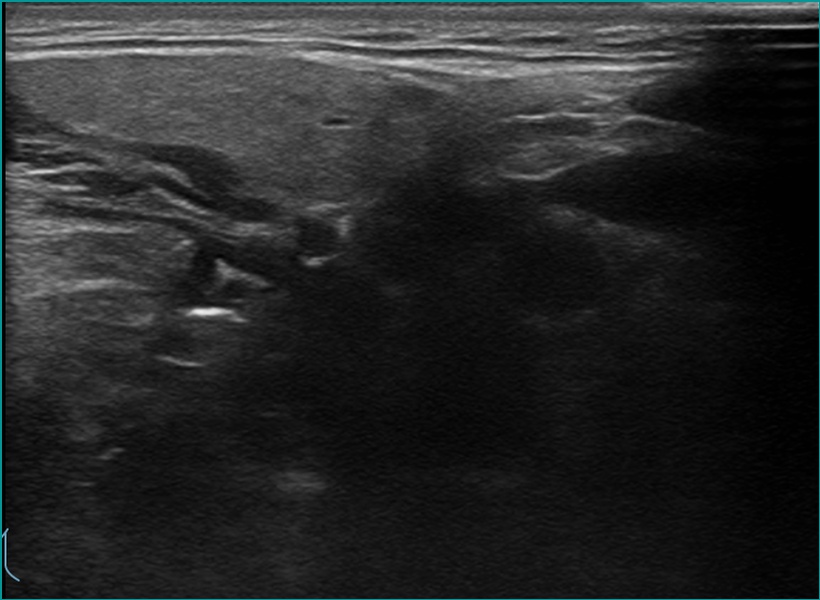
Ultrasound of the thyroid gland.
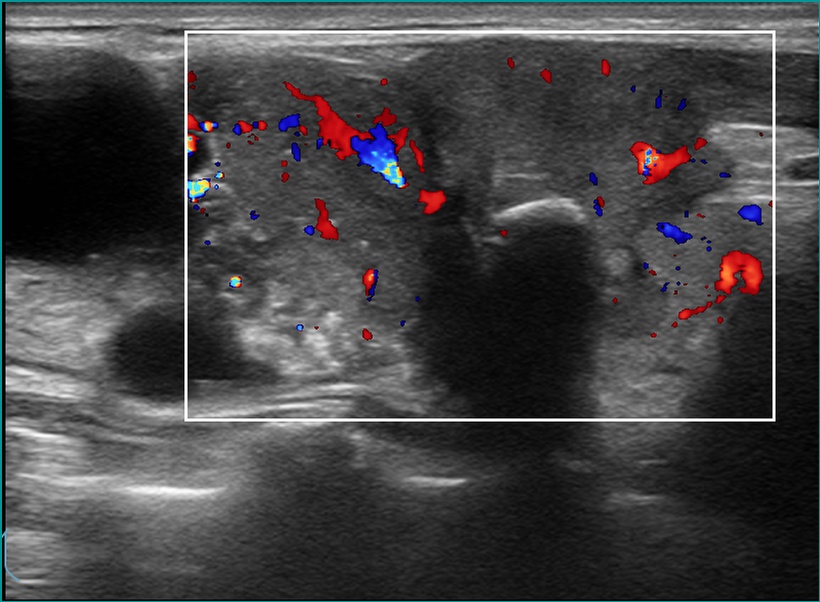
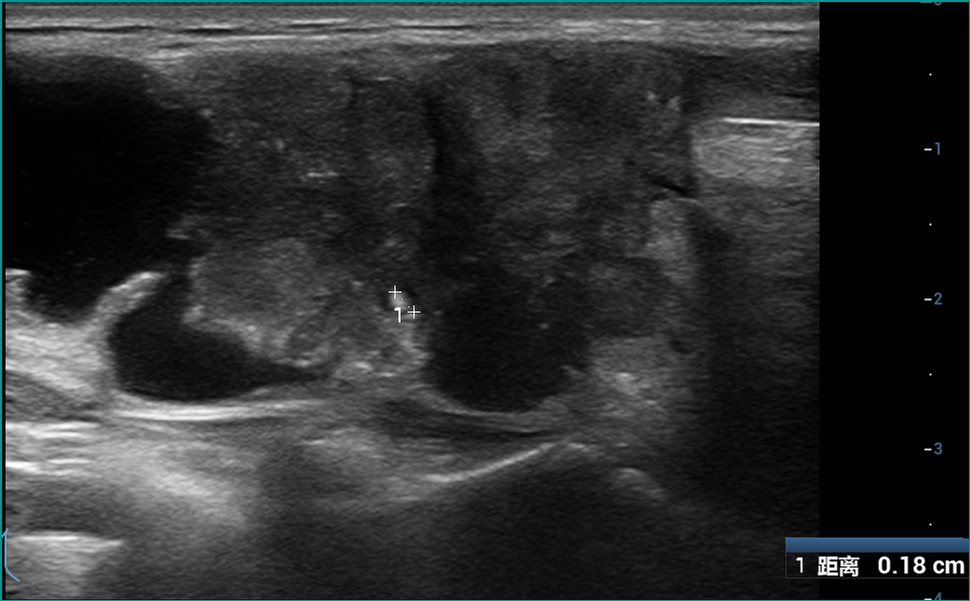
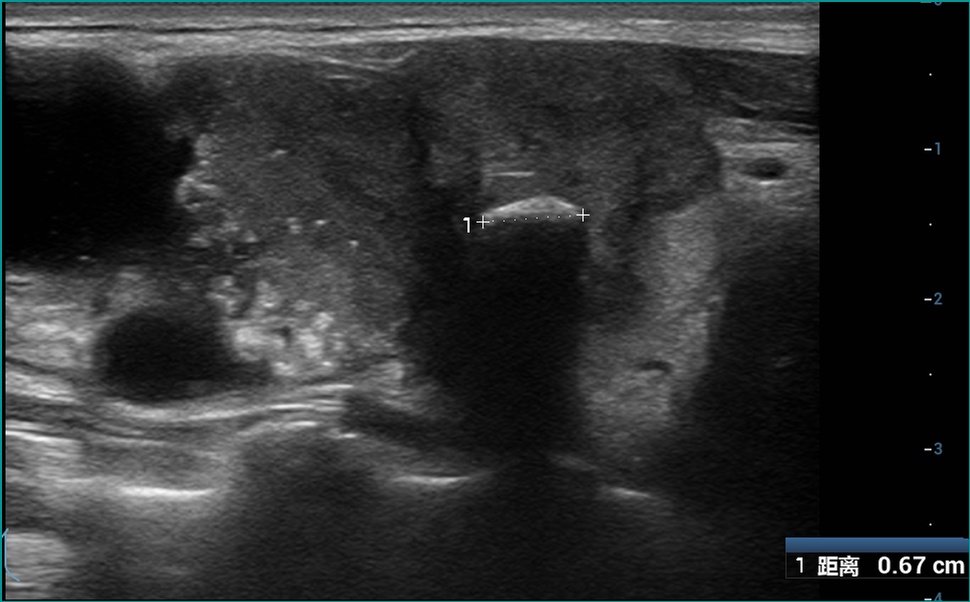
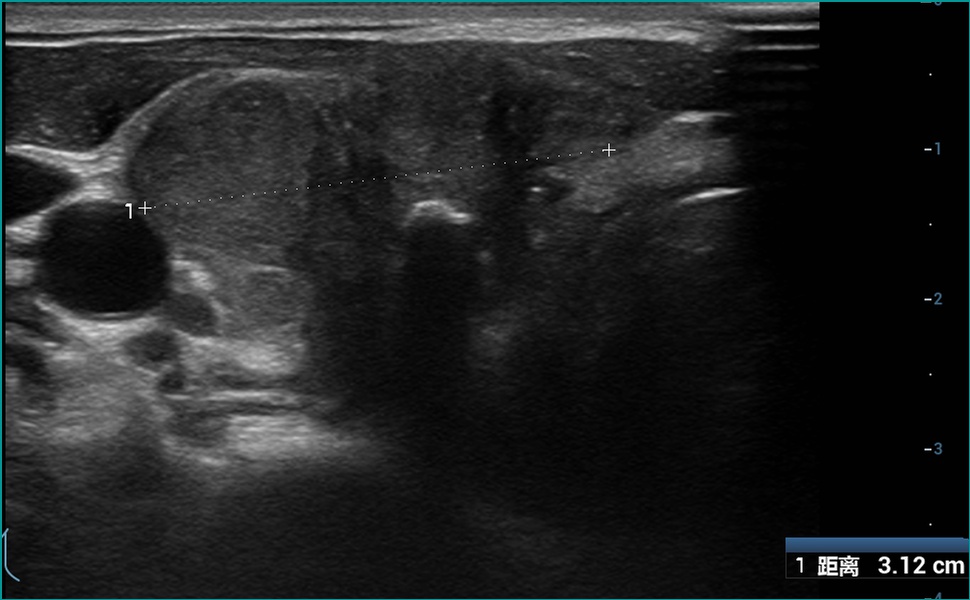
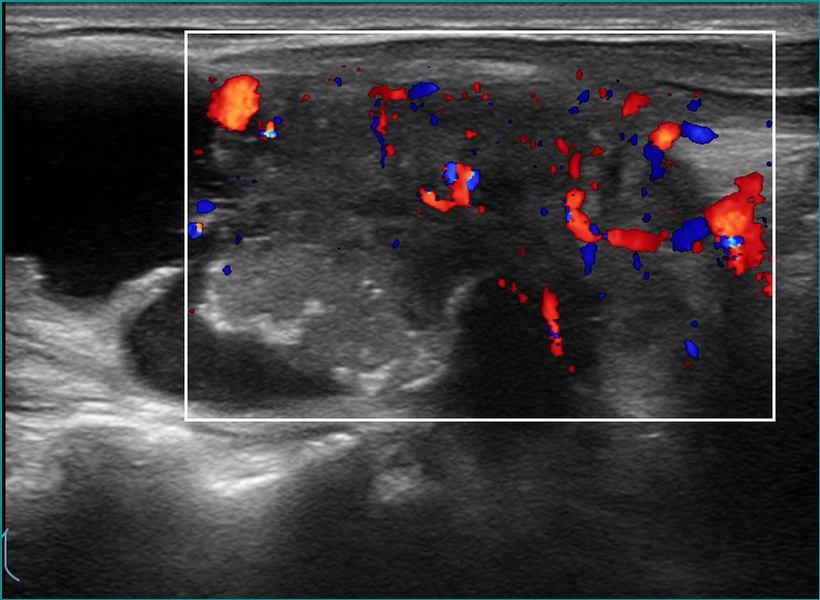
B-mode: images 1, 3, 4 and 5. Colour flow Doppler: images 2 and 6. Transverse: images 4 and 5. Calipers on images 3, 4 and 5.
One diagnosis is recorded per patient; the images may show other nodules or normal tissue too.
Surgical histology: malignant.